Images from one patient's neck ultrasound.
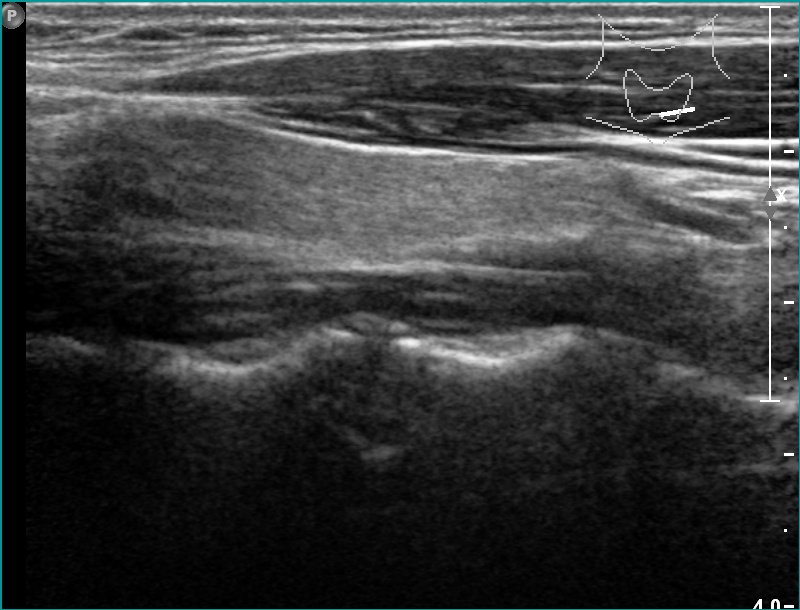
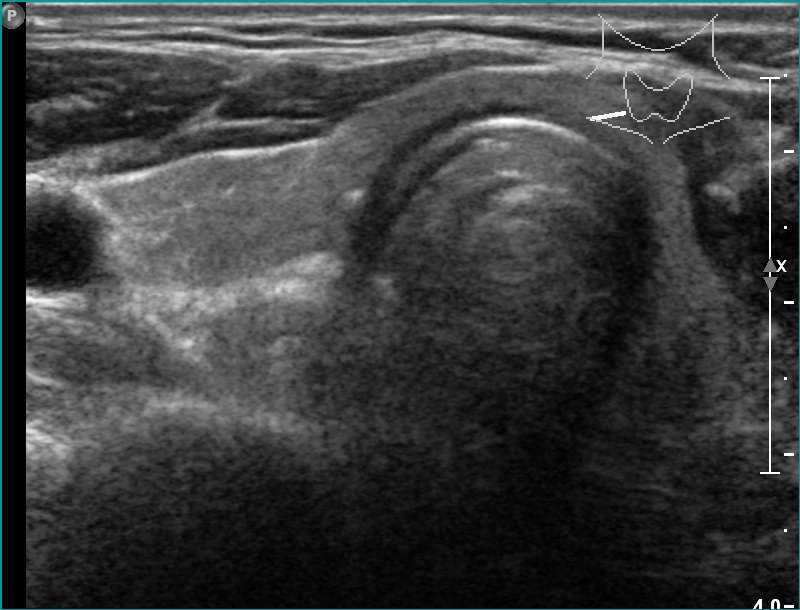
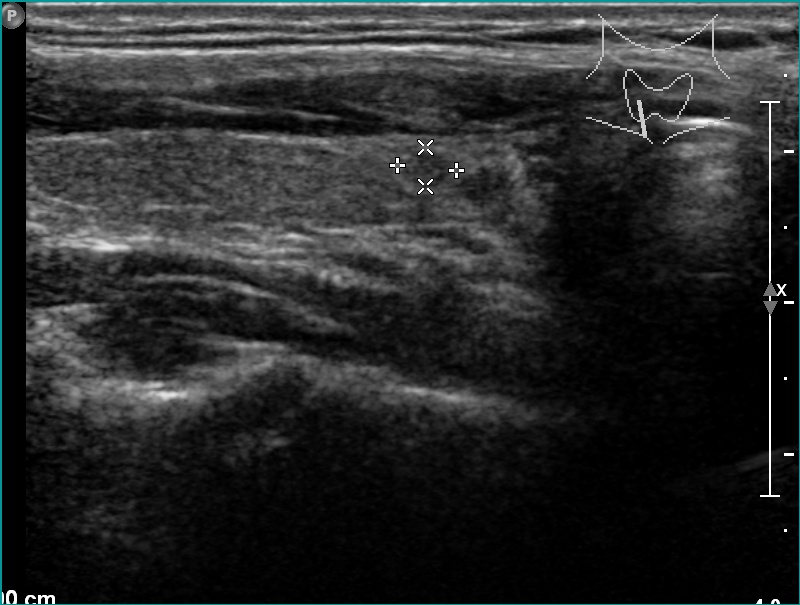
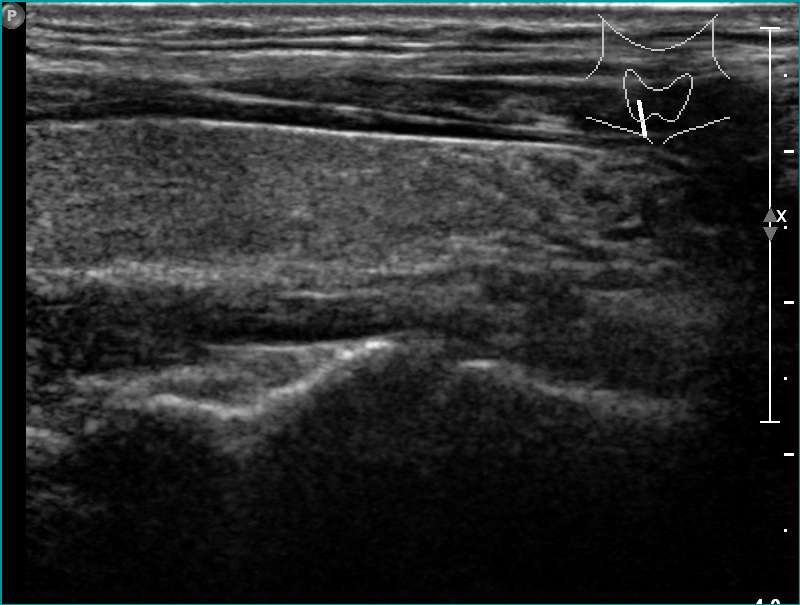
Grey-scale: all images. Transverse: image 2. Longitudinal: image 4. Calipers on image 3.
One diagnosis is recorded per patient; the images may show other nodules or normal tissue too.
Surgical histology: malignant.